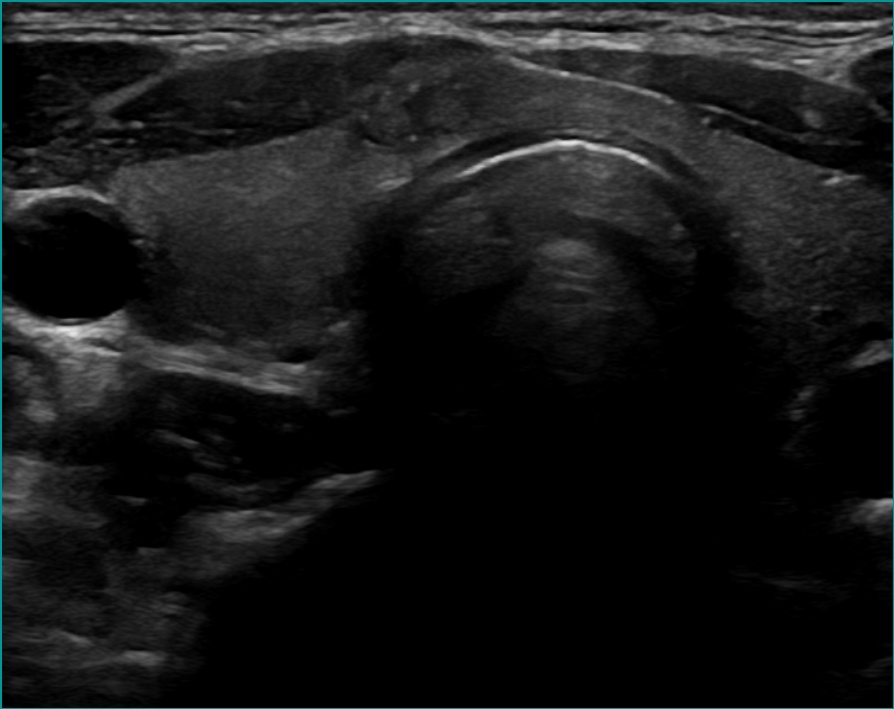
Thyroid and neck sonography.
Image 1: Grey-scale, transverse.
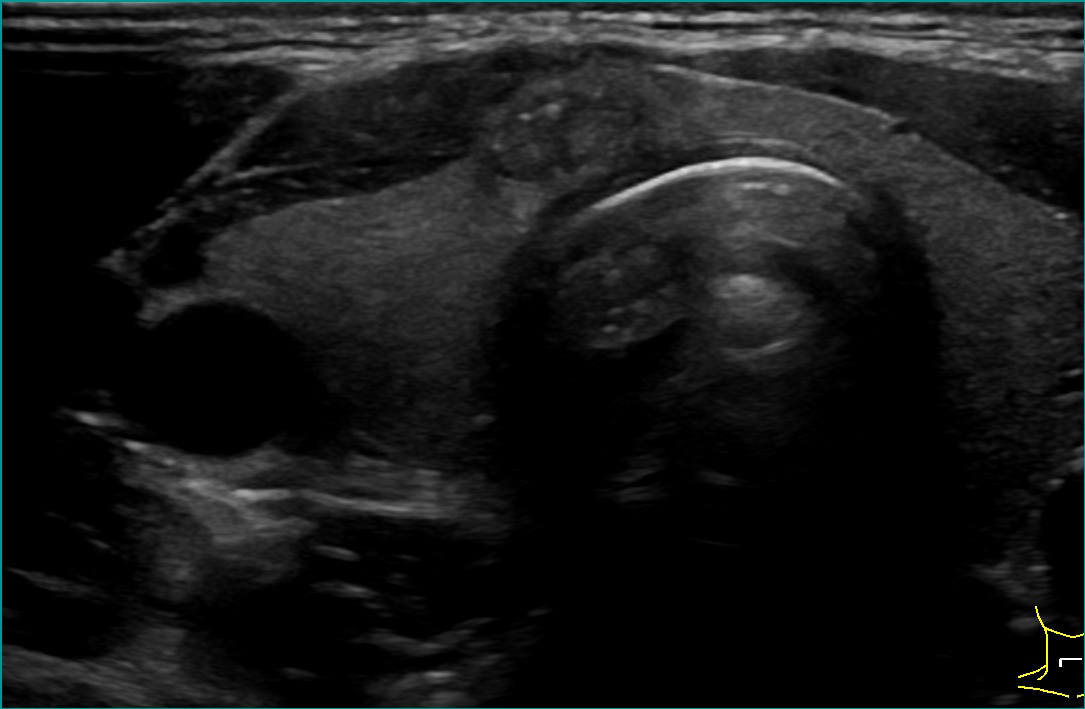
Image 2: Grey-scale, transverse.
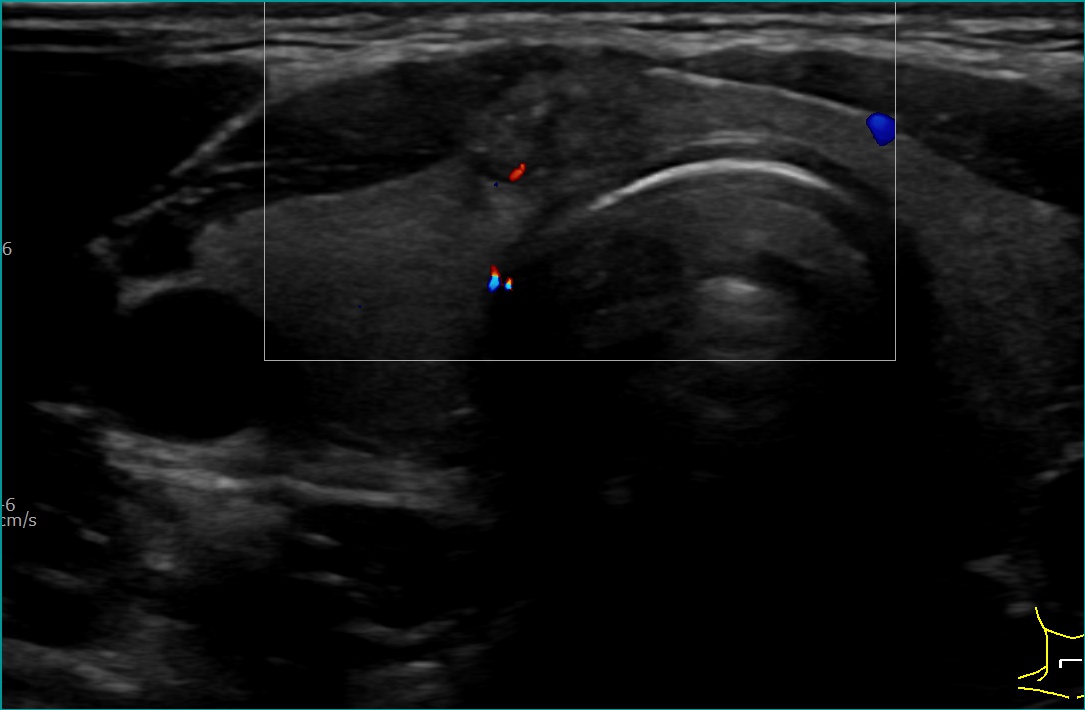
Image 3: Doppler, transverse.
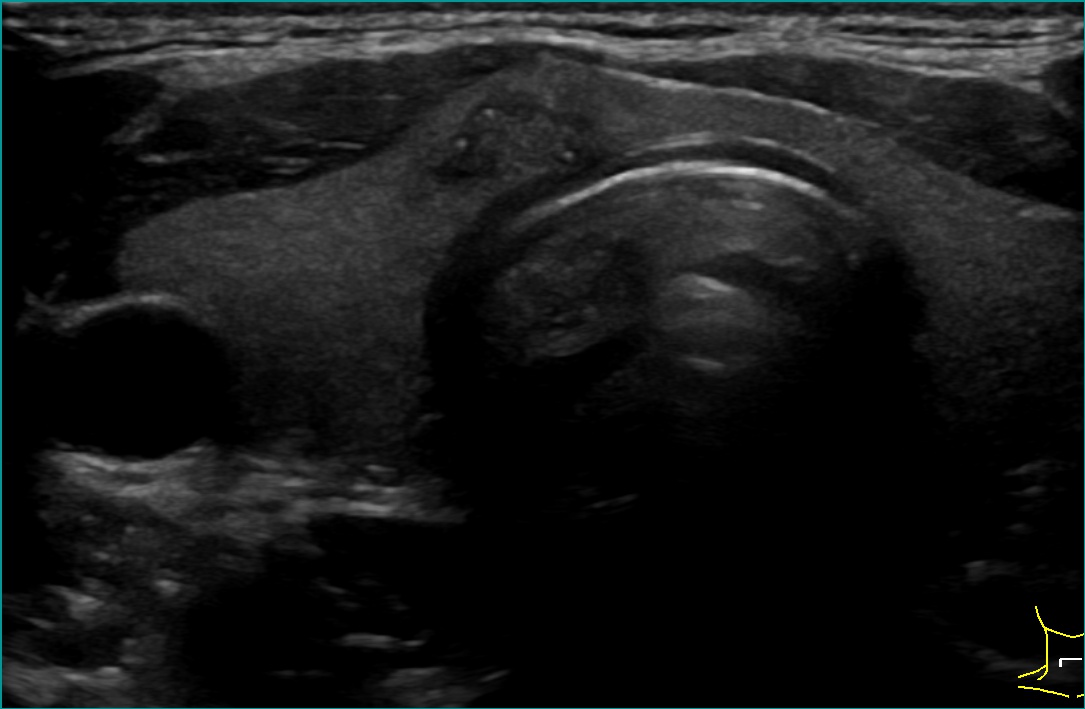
Image 4: Grey-scale, transverse.
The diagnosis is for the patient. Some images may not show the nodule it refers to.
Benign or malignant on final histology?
Surgical histology: malignant.